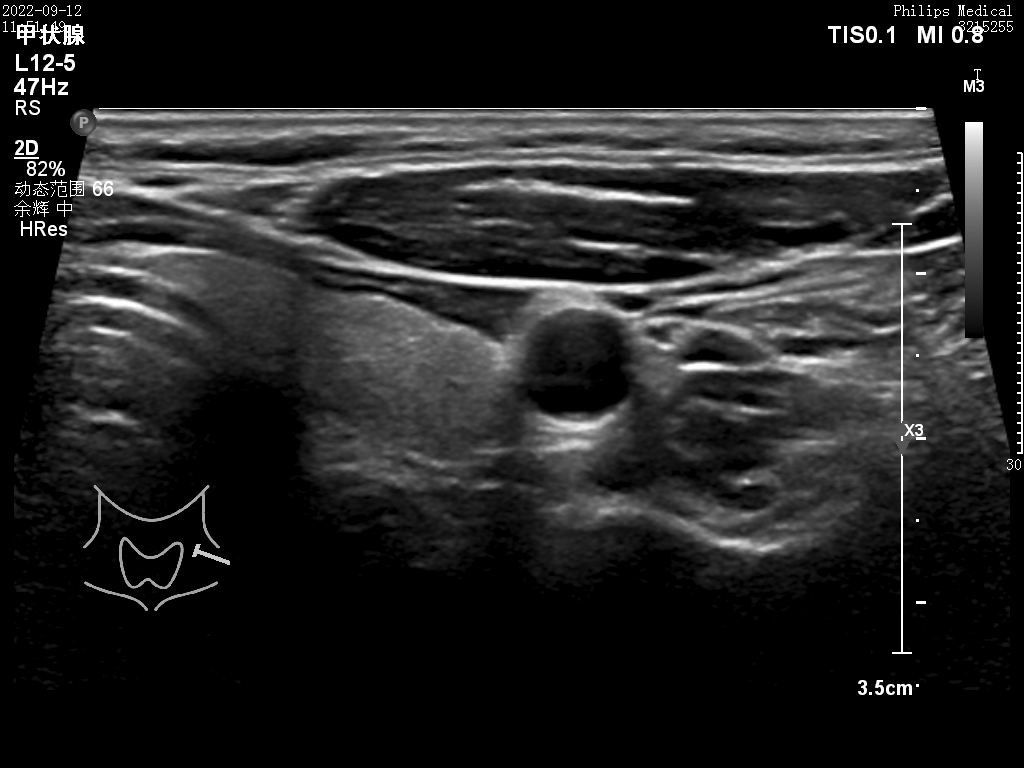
Thyroid and neck sonography.
Image 1: Grey-scale.
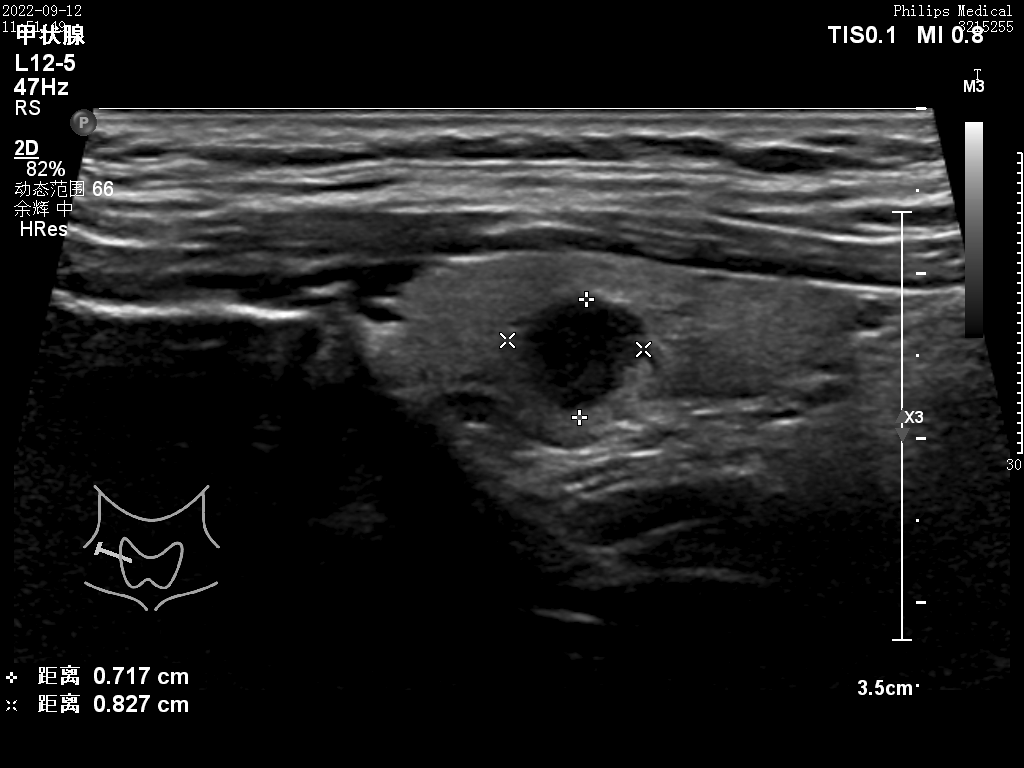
Image 2: Grey-scale, calipers placed.
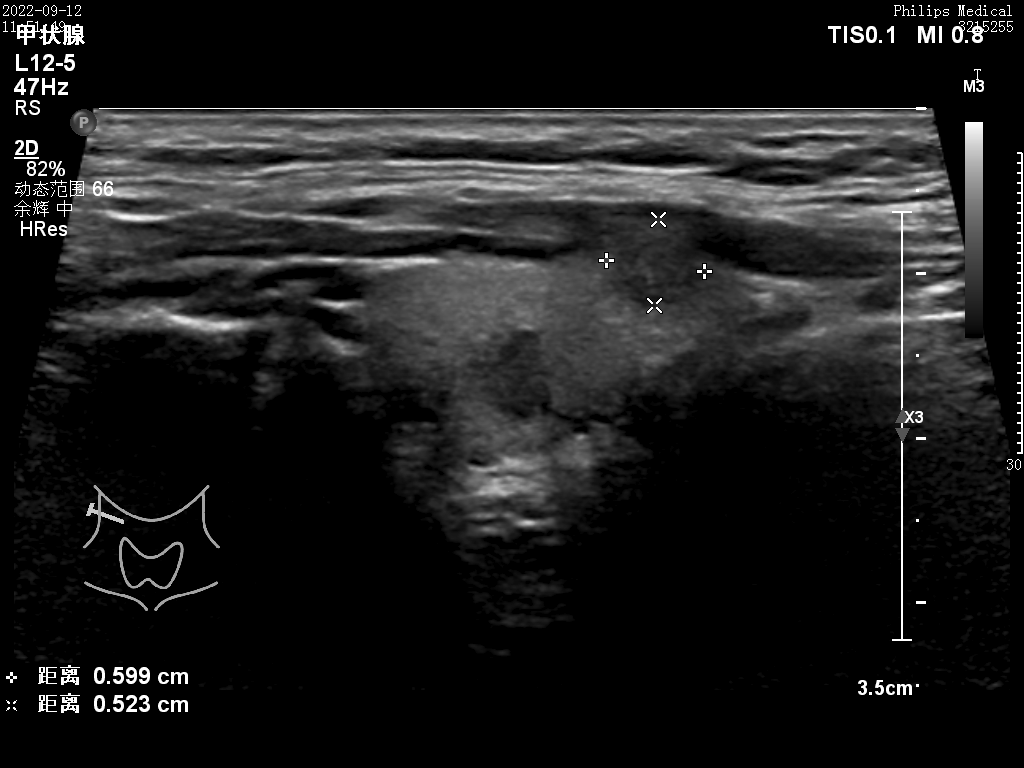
Image 3: Grey-scale, transverse, calipers placed.
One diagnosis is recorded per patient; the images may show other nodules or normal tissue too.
Pathology after thyroid surgery: malignant.